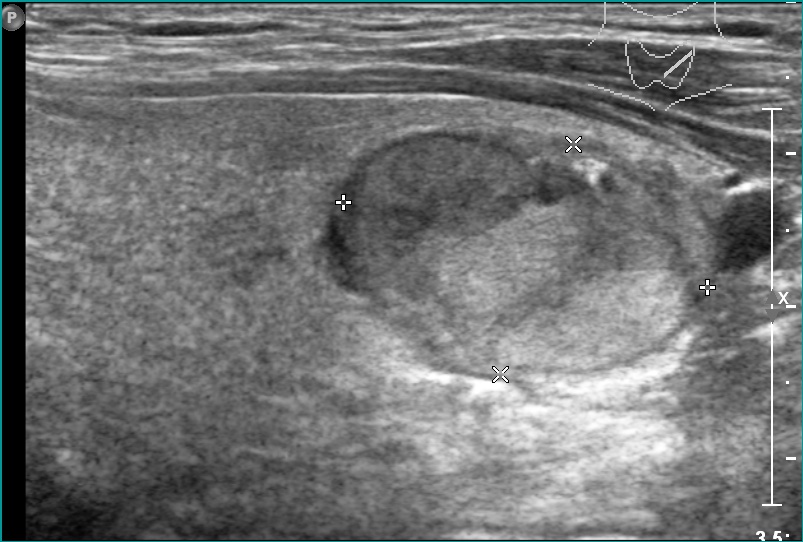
Thyroid and neck sonography.
Image 1: Grey-scale, calipers placed.
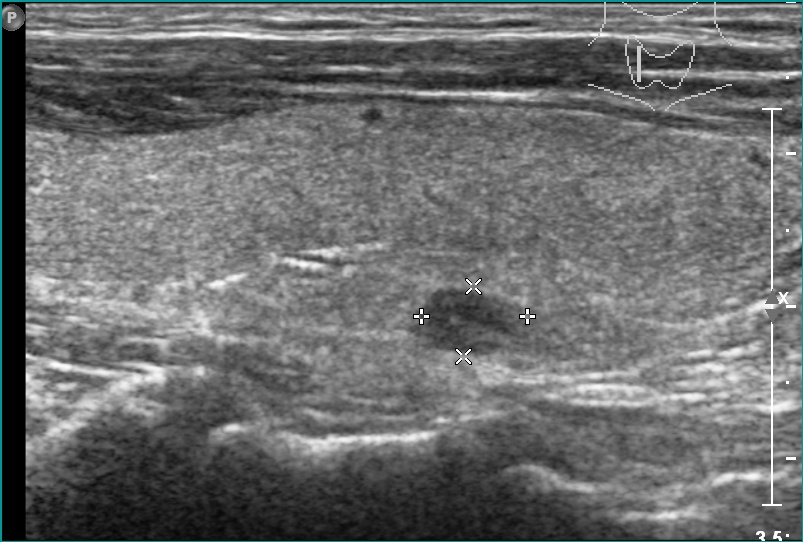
Image 2: Grey-scale, calipers placed.
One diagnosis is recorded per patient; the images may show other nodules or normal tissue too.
Histology (surgical specimen): benign.